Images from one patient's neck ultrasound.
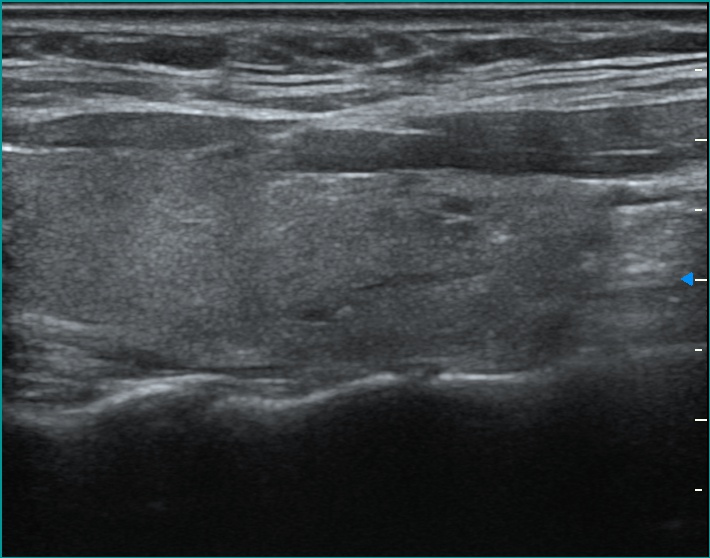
Image 1: Grey-scale, longitudinal.
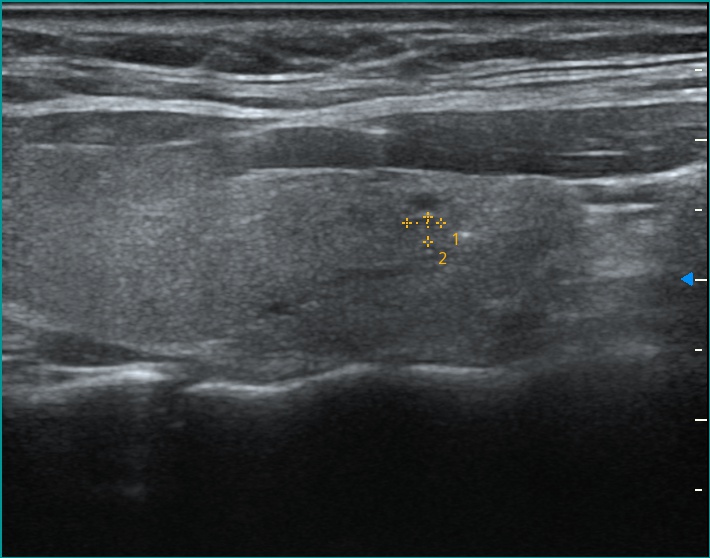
Image 2: Grey-scale, longitudinal, calipers placed.
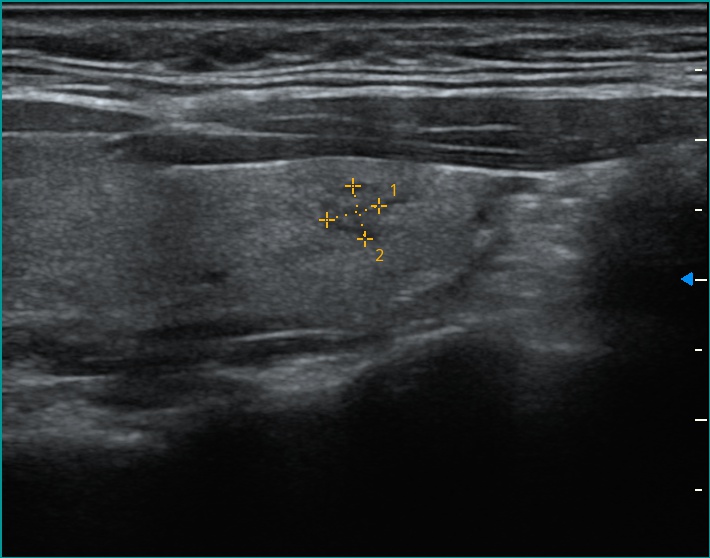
Image 3: Grey-scale, longitudinal, calipers placed.
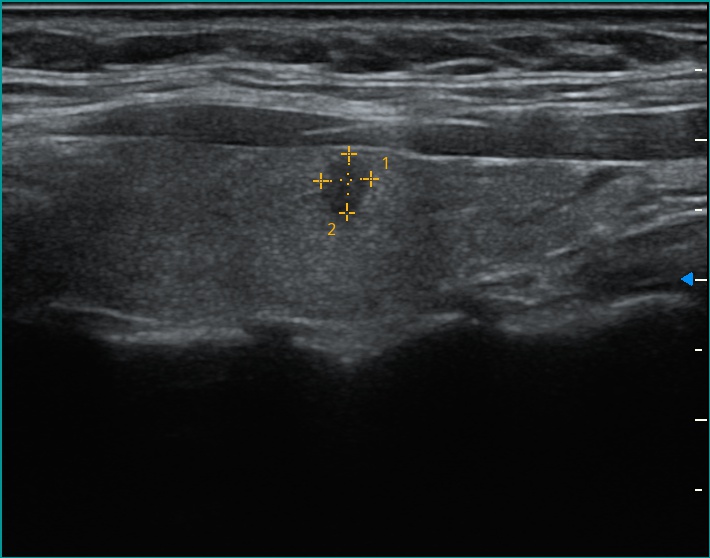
Image 4: Grey-scale, longitudinal, calipers placed.
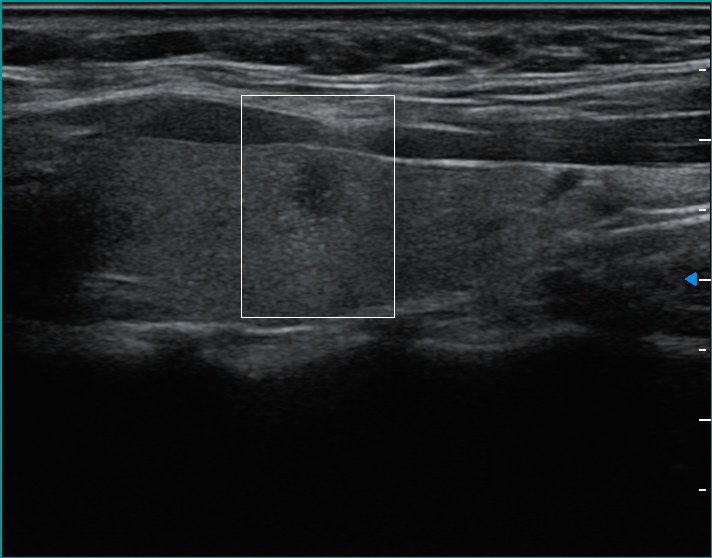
Image 5: Doppler, longitudinal.
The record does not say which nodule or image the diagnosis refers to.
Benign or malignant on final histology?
Malignant.